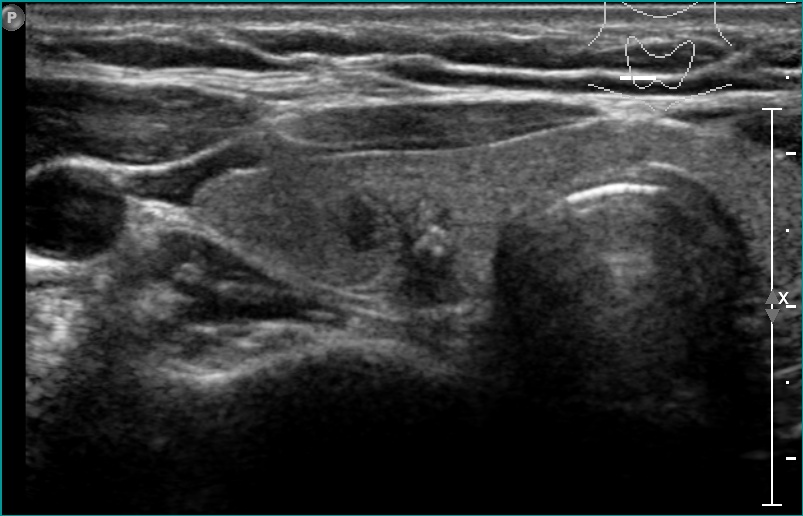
Thyroid ultrasound examination.
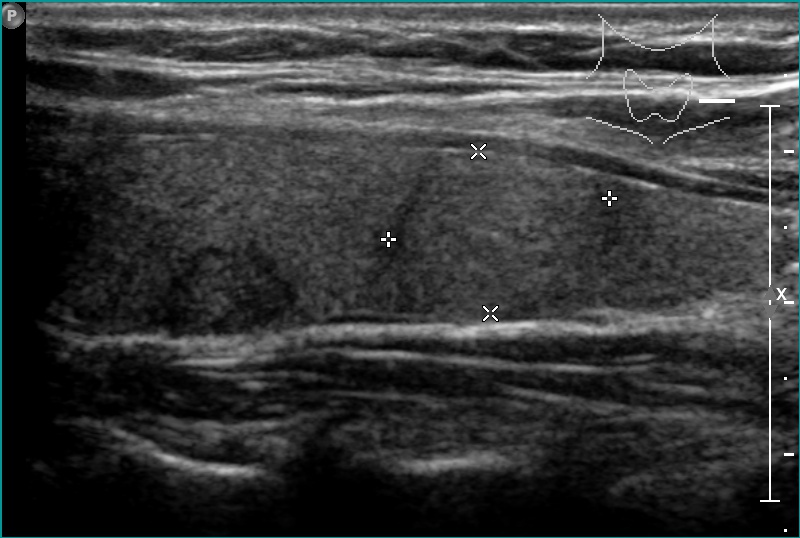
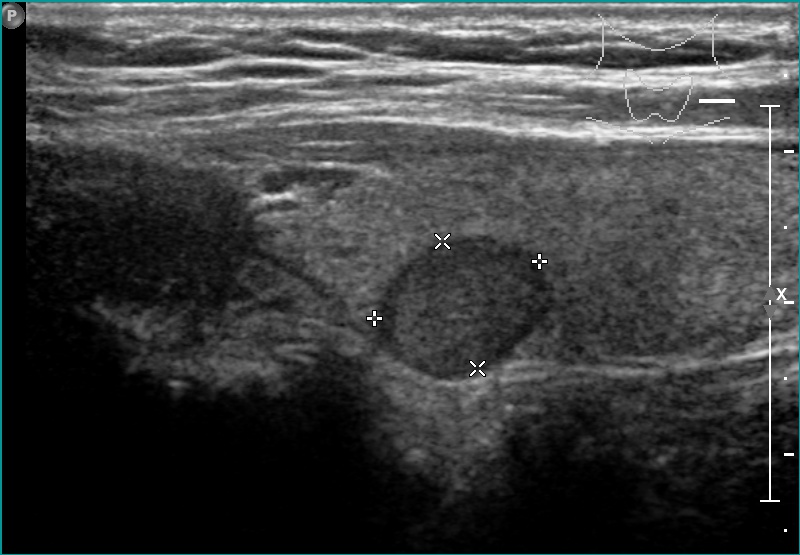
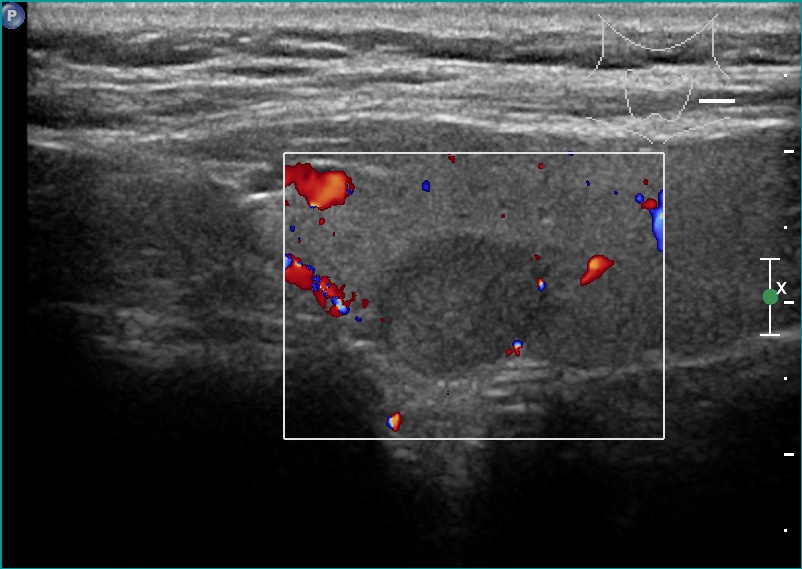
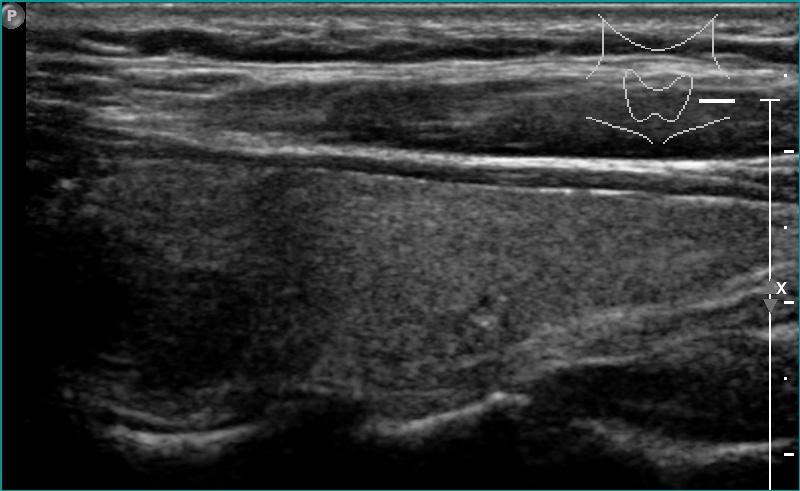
B-mode: images 1, 2, 3 and 5. Colour Doppler: image 4. Transverse: image 1. Calipers are placed on images 2 and 3.
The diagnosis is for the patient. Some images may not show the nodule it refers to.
Surgical histology: malignant.